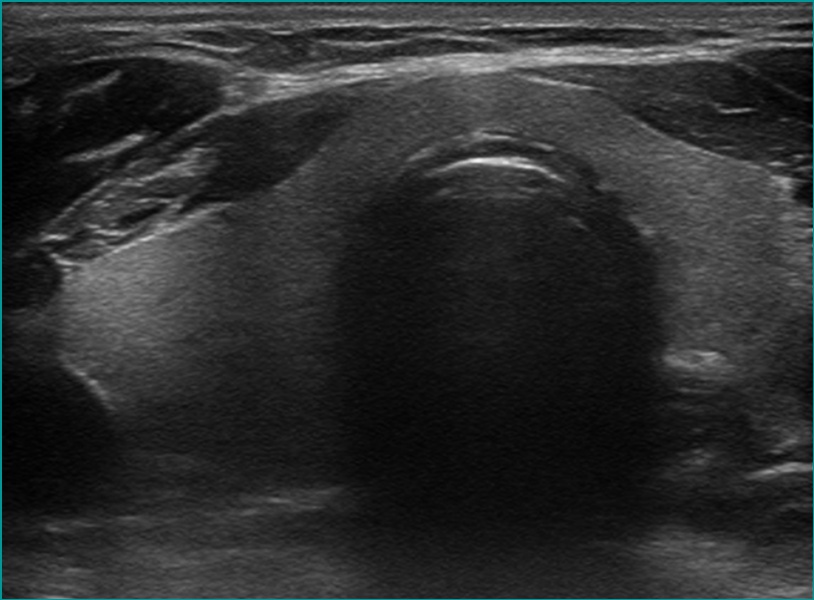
Thyroid and neck sonography.
Image 1: Grey-scale, transverse.
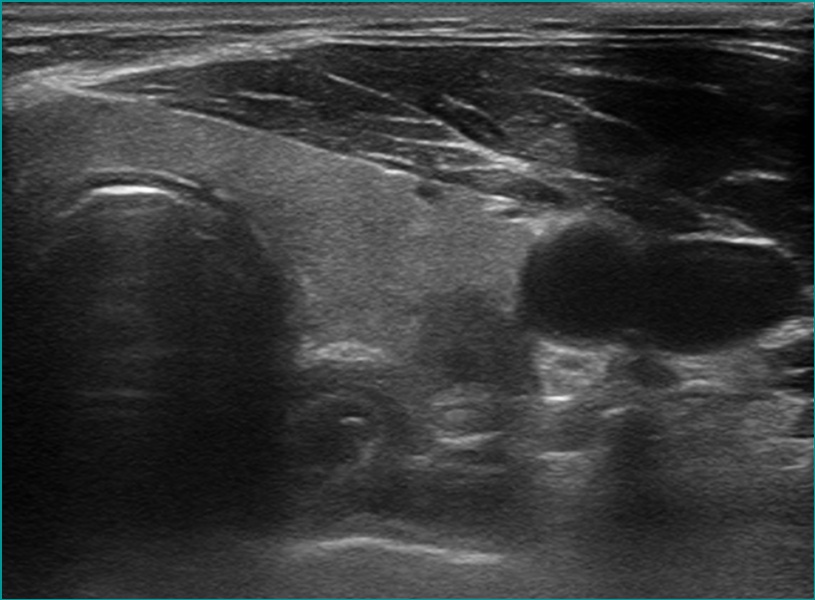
Image 2: Grey-scale, transverse.
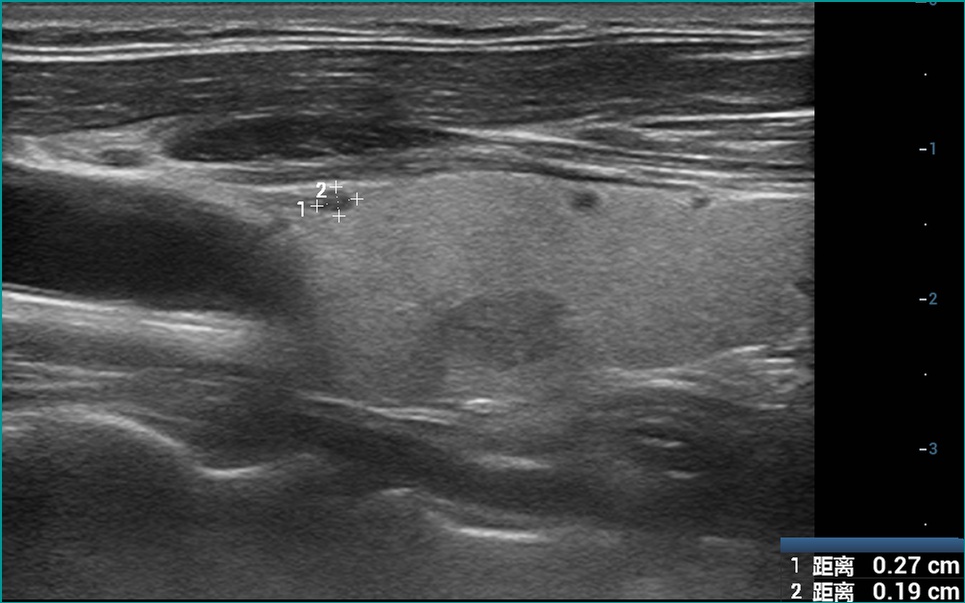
Image 3: Grey-scale, longitudinal, with calipers.
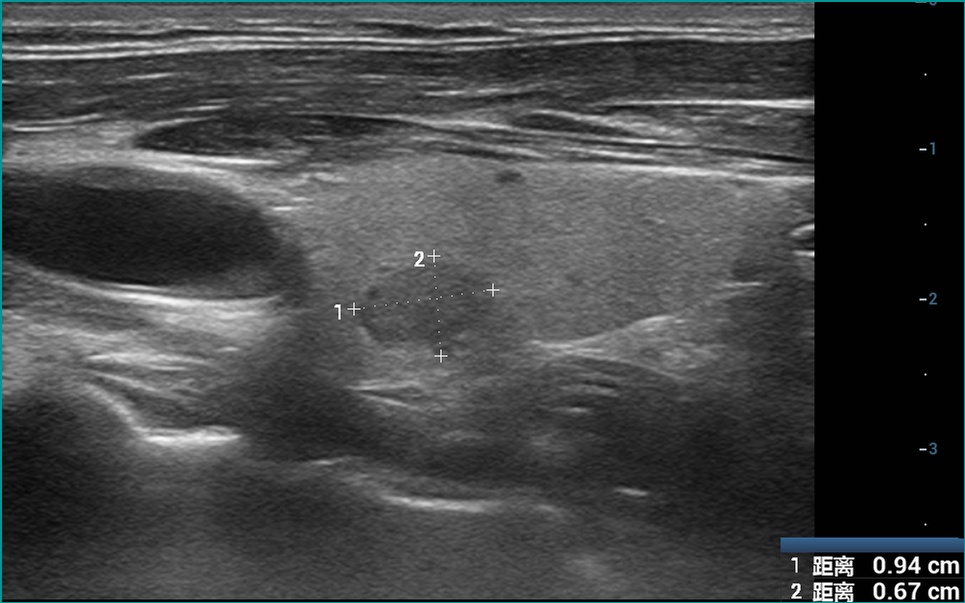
Image 4: Grey-scale, with calipers.
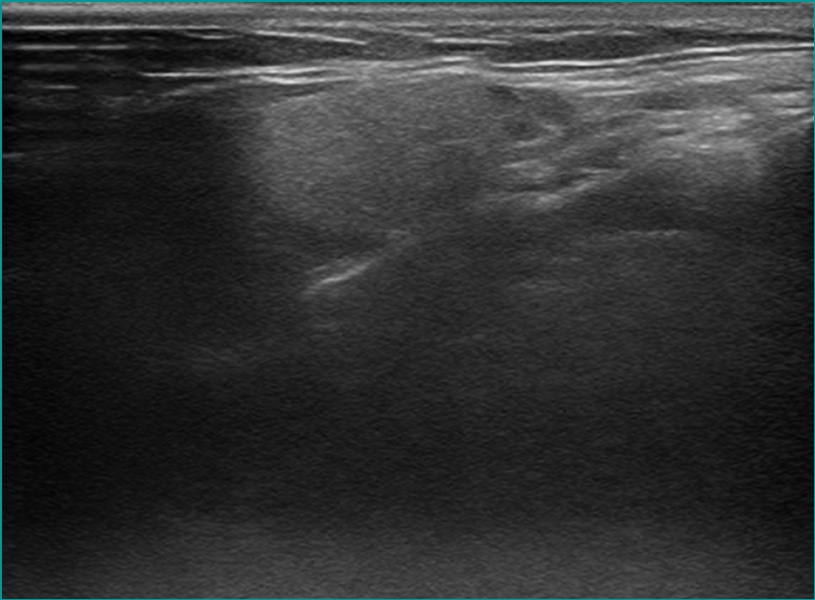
Image 5: Grey-scale.
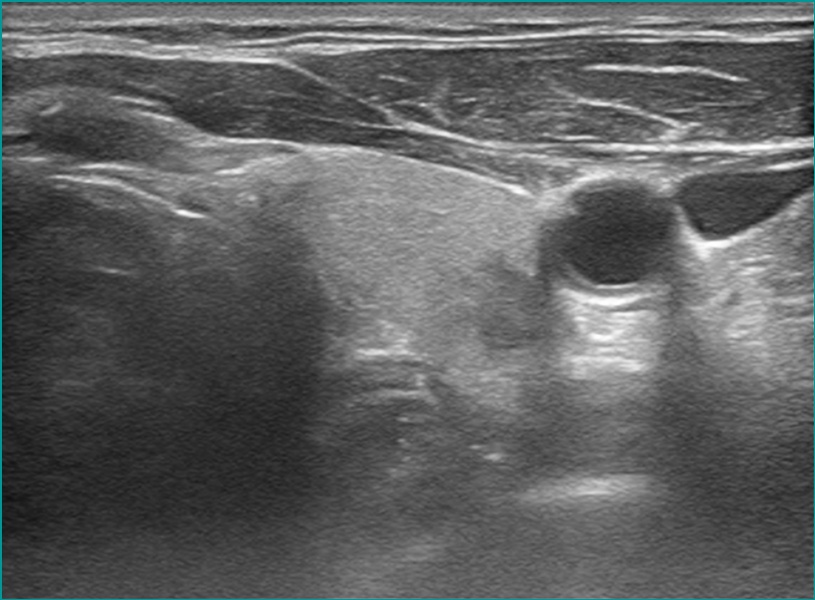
Image 6: Grey-scale, transverse.
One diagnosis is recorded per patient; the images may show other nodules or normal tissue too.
Histology (surgical specimen): malignant.